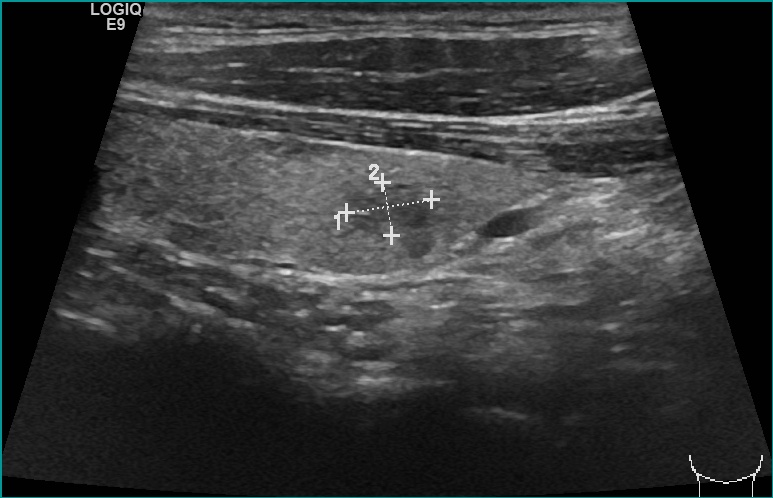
Neck ultrasound for thyroid disease.
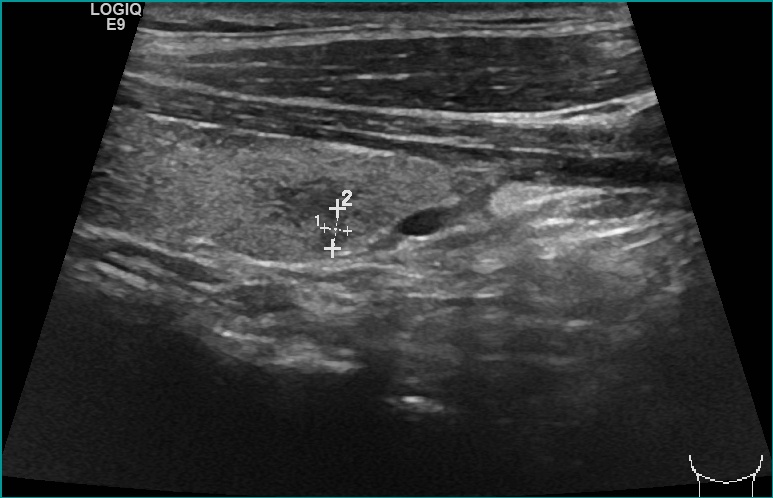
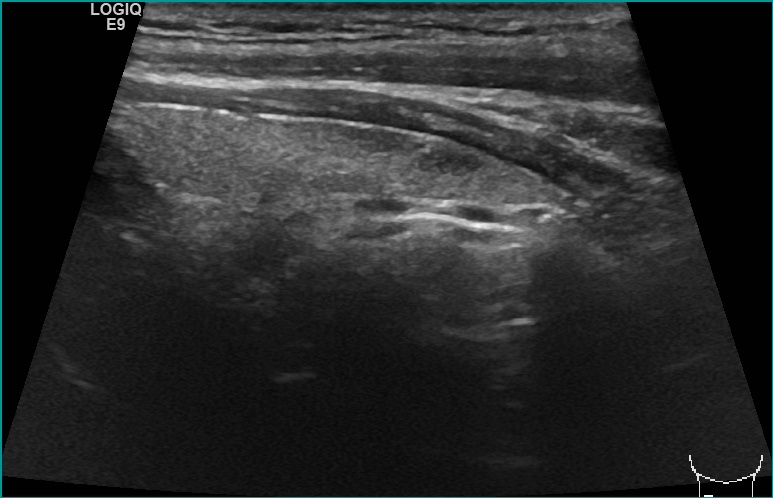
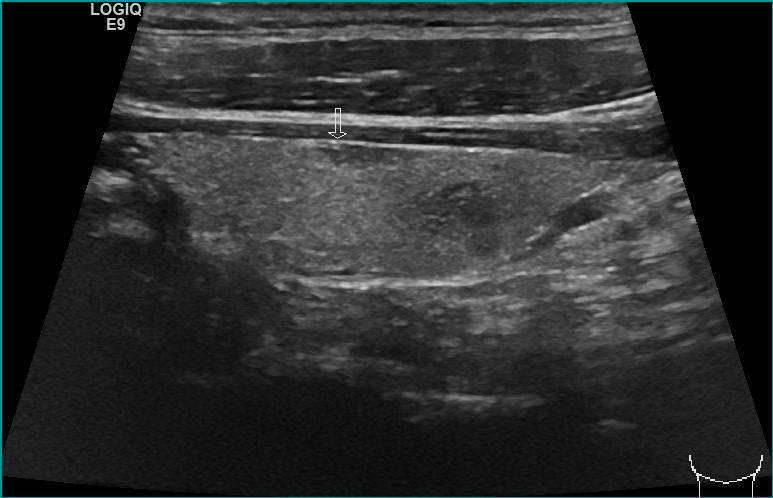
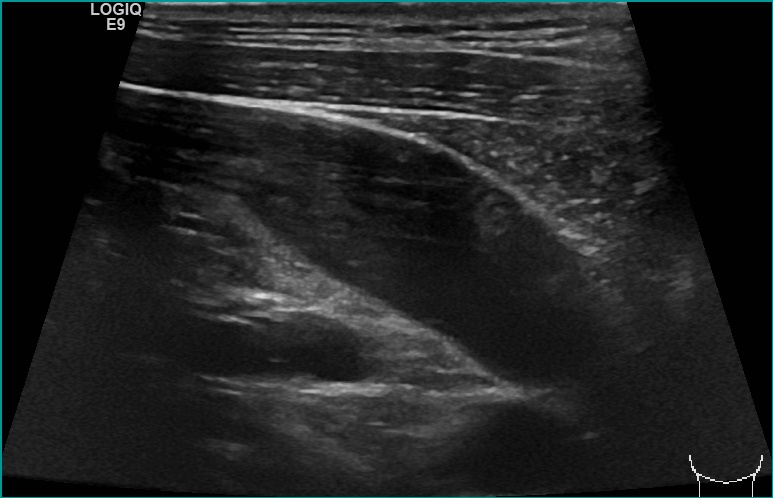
B-mode: all images. Longitudinal: images 1, 2 and 3. Calipers are placed on images 1 and 2.
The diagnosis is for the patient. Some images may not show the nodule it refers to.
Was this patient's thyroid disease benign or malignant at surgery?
Malignant.